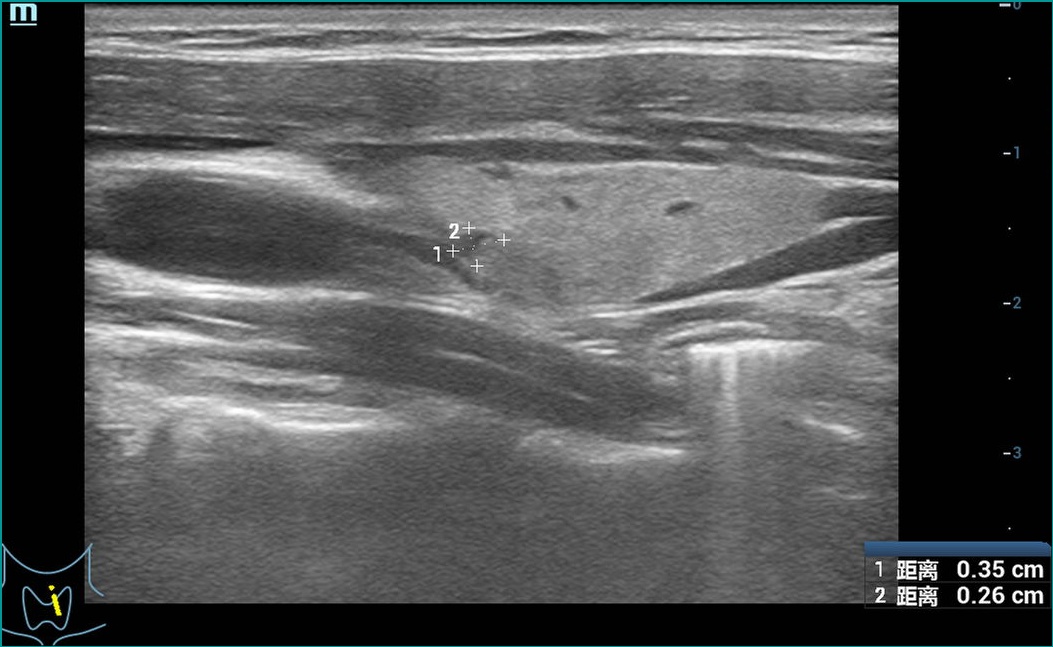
Neck ultrasound for thyroid disease.
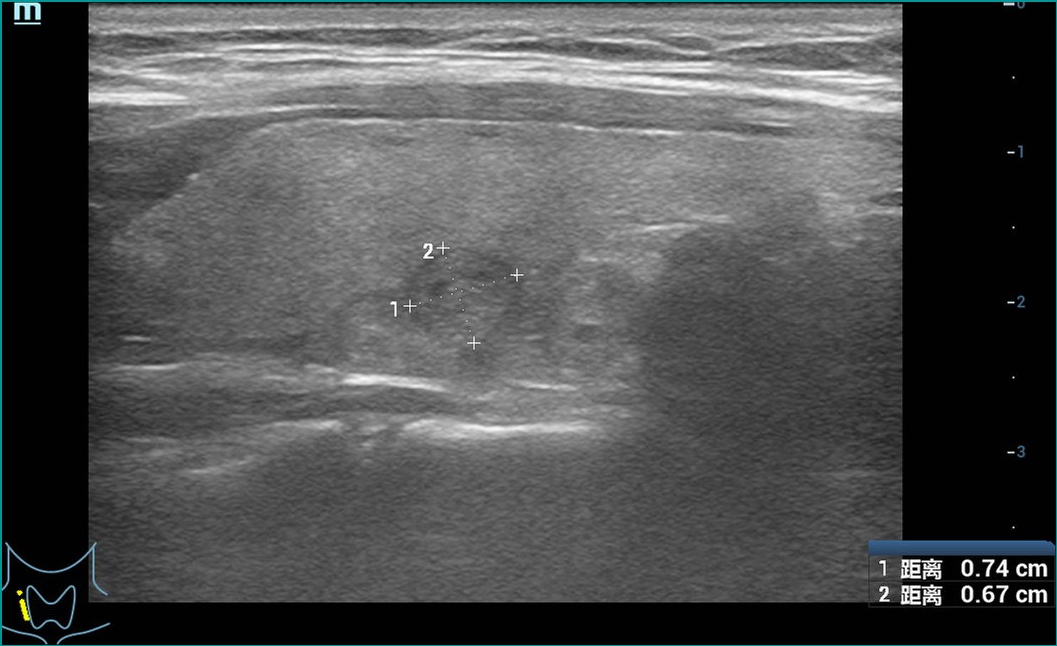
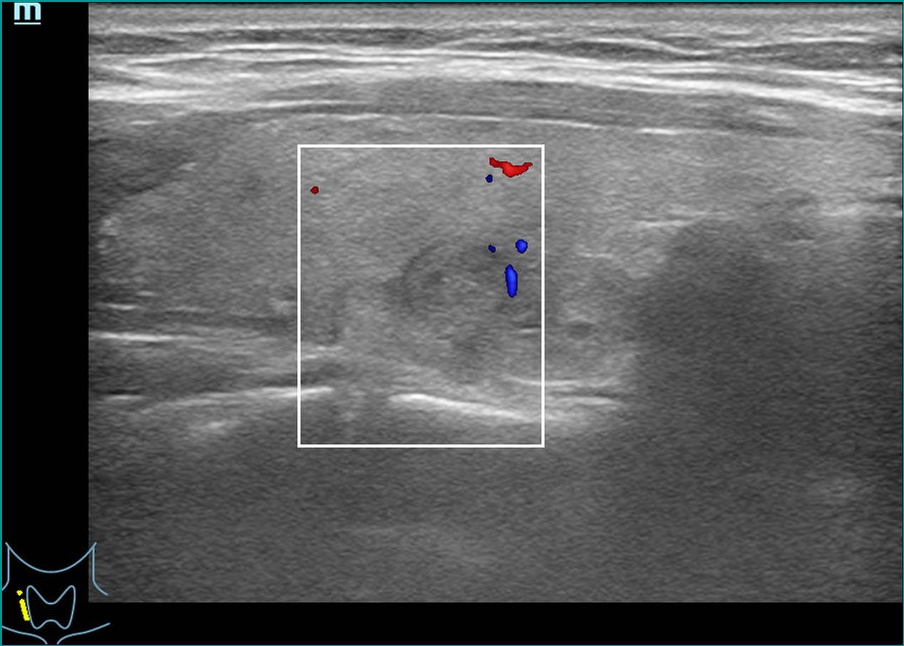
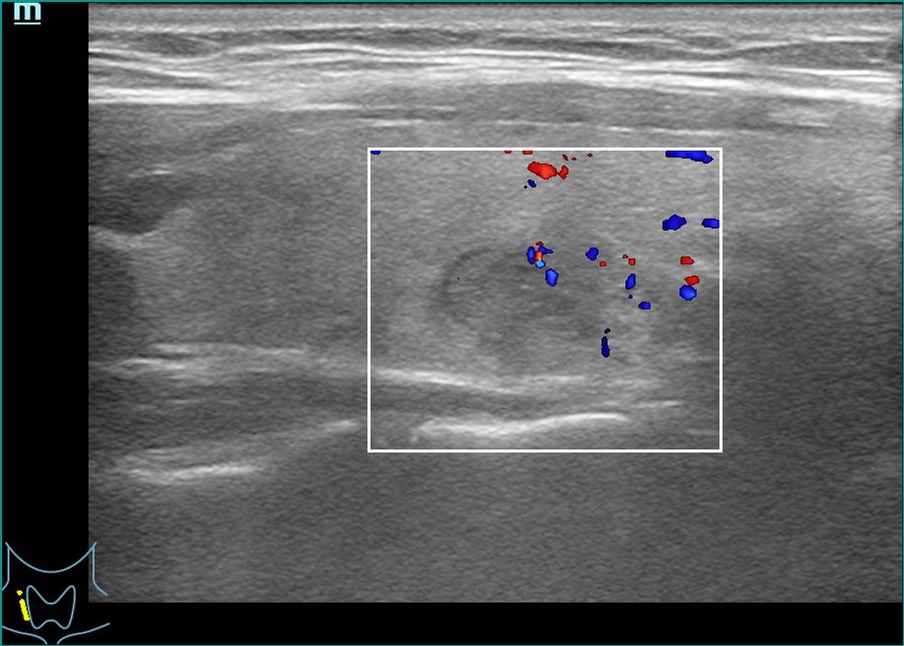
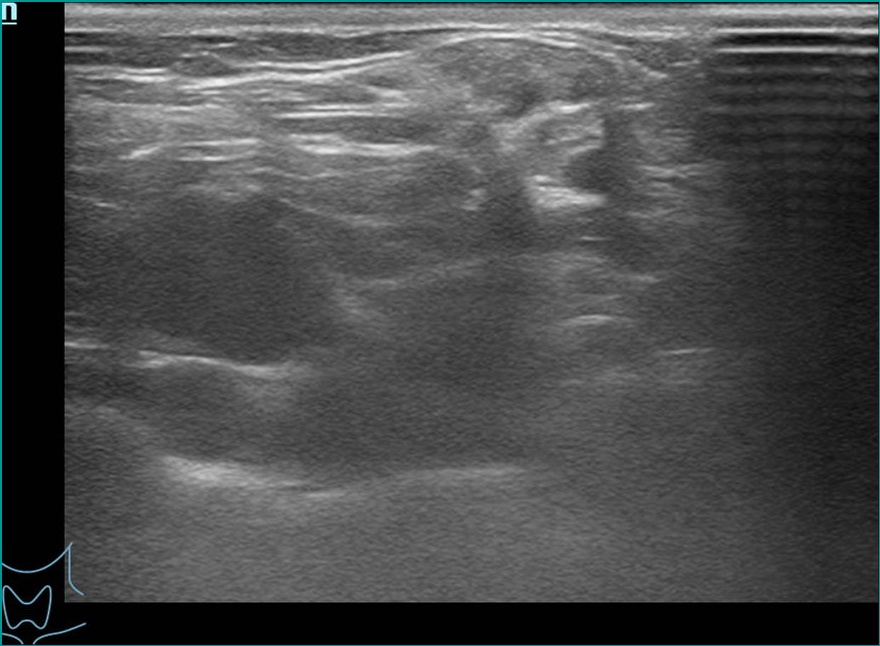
Grey-scale: images 1, 2 and 5. Colour Doppler: images 3 and 4. Longitudinal: image 1. Calipers on images 1 and 2.
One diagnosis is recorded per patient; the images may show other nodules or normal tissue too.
The thyroid tissue removed at surgery was malignant on histology.